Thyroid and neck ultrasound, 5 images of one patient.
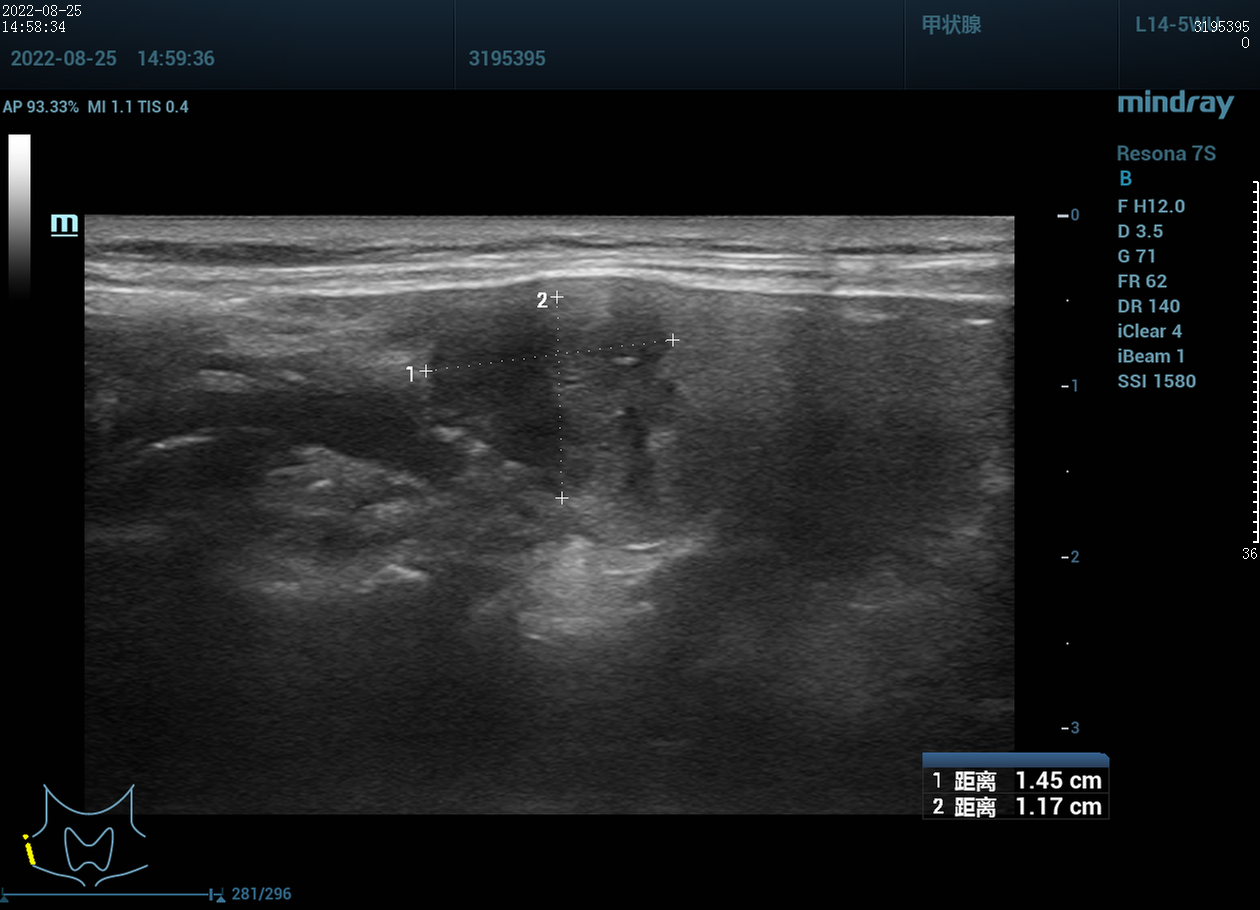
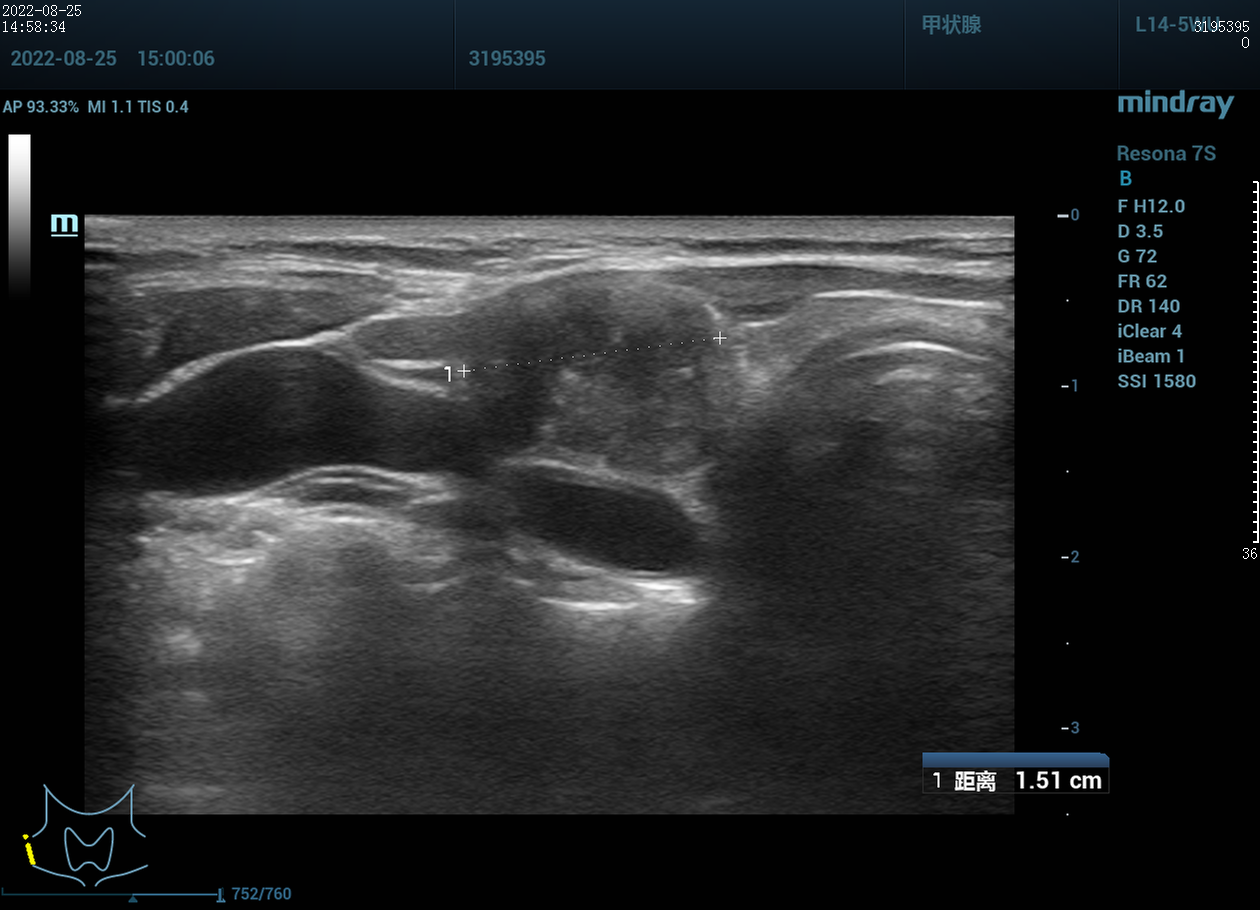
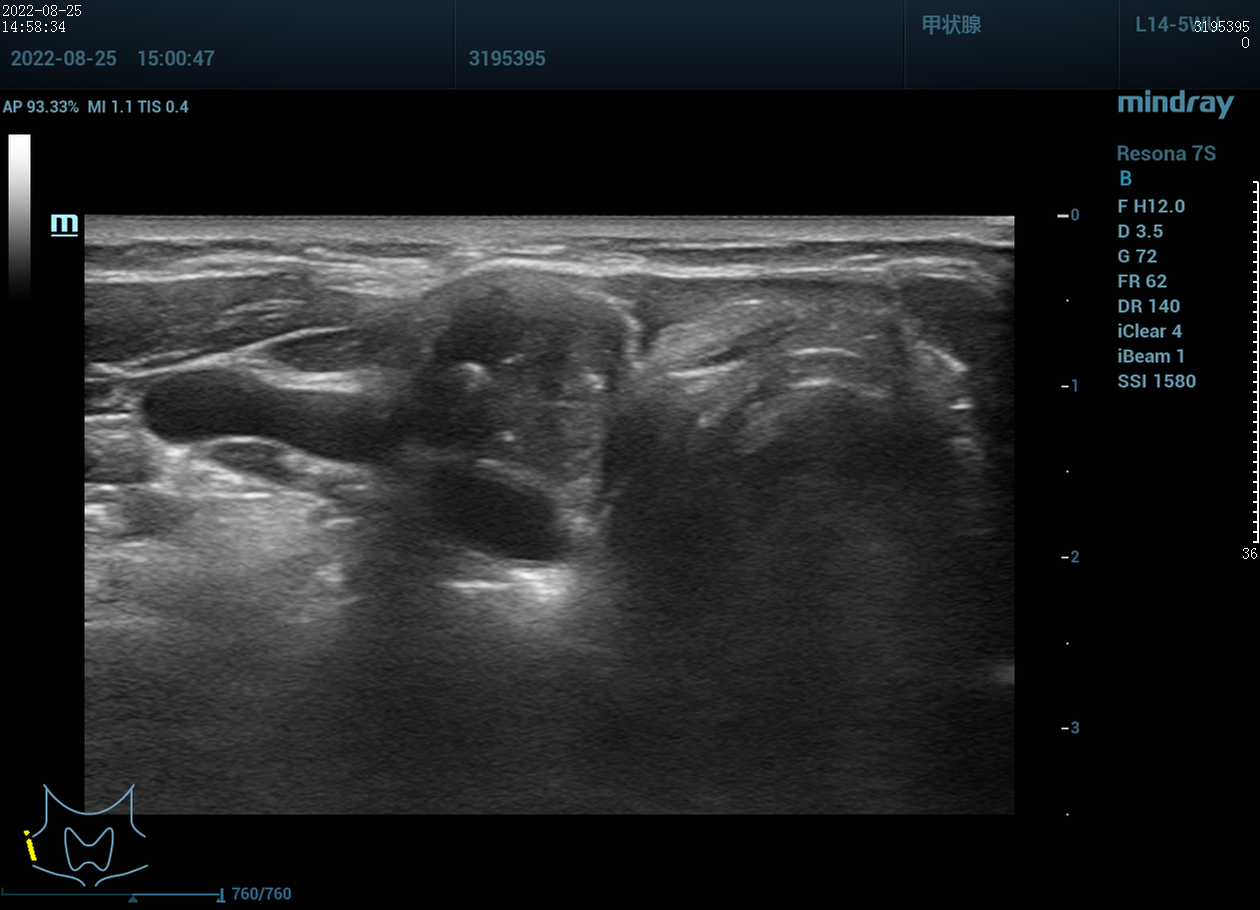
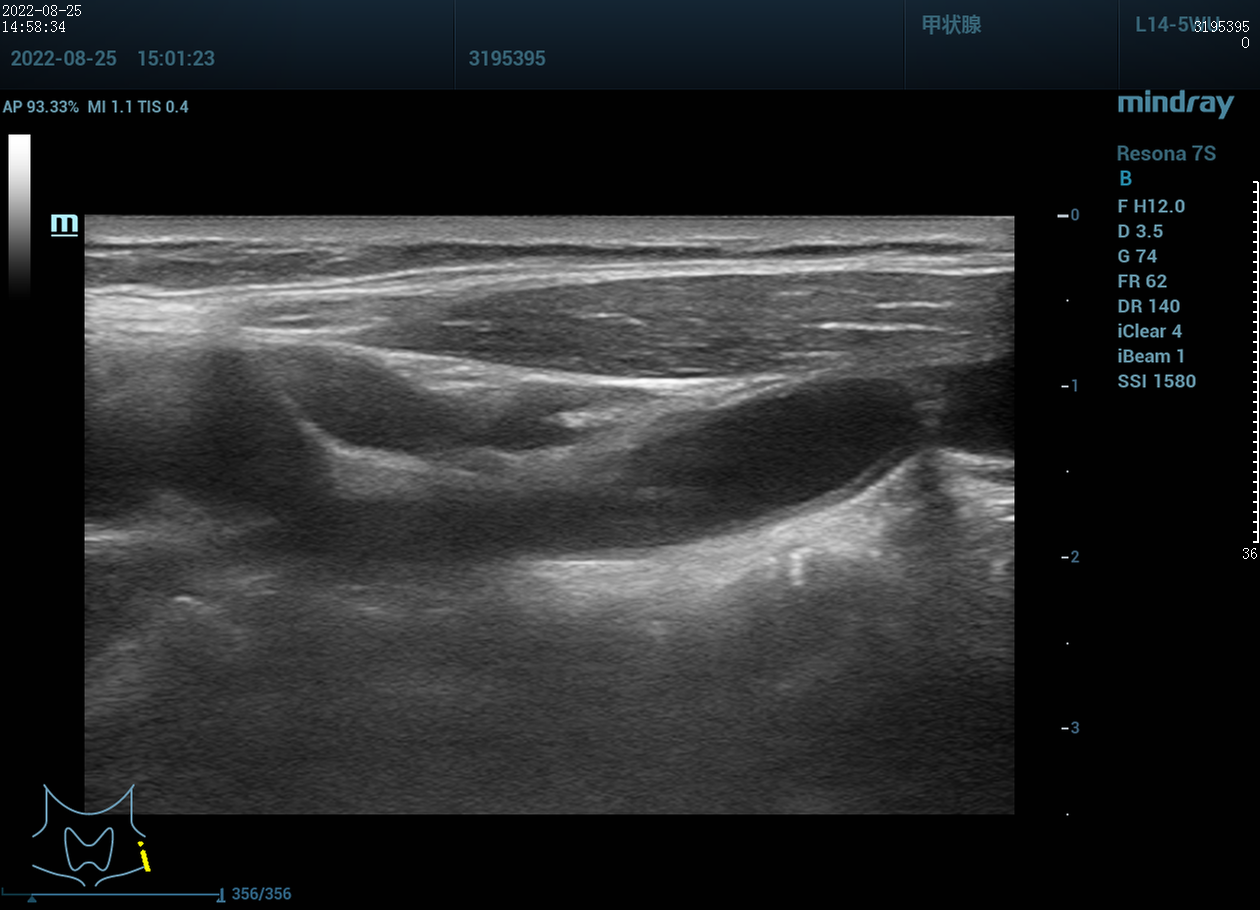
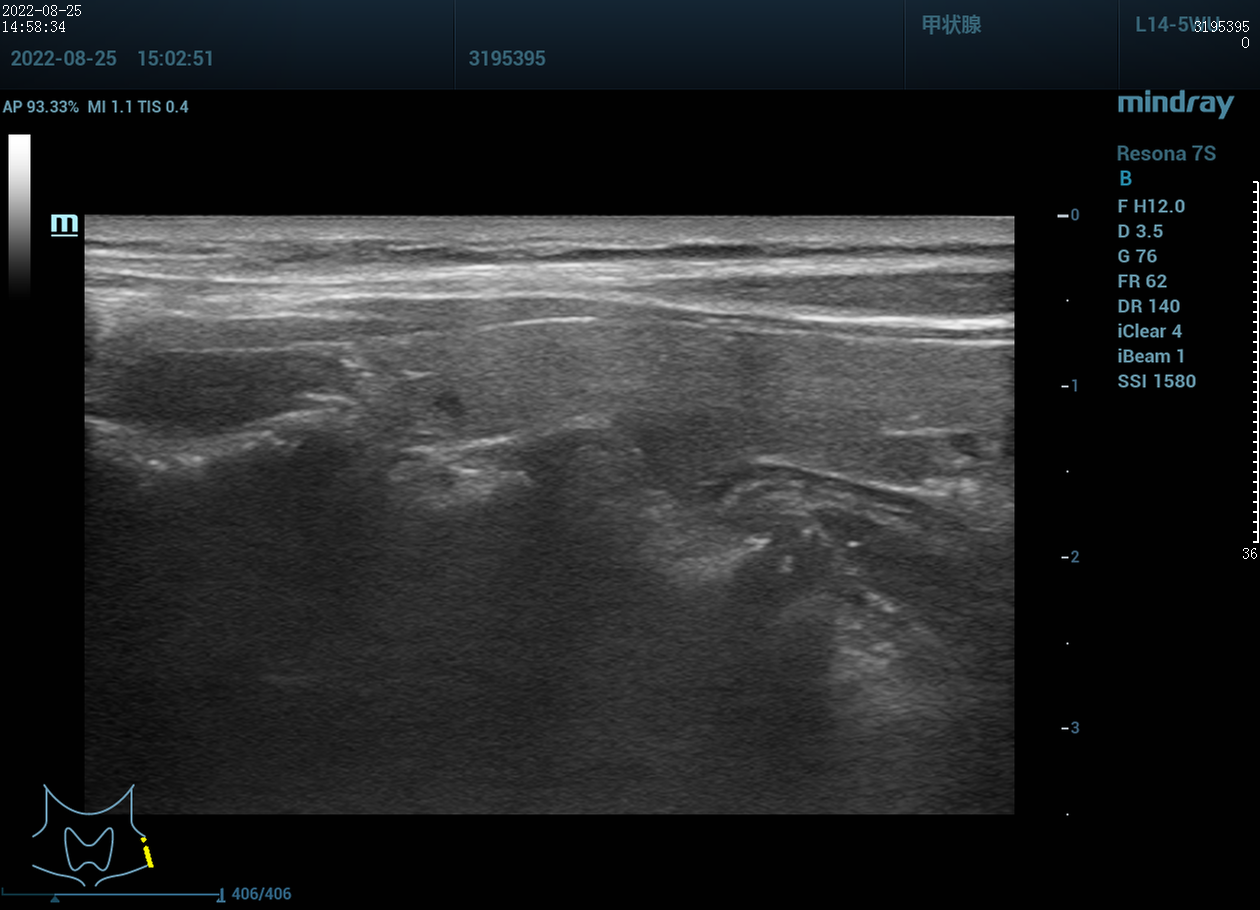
Grey-scale: all images. Calipers on images 1 and 2.
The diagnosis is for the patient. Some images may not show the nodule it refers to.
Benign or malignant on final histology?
Malignant.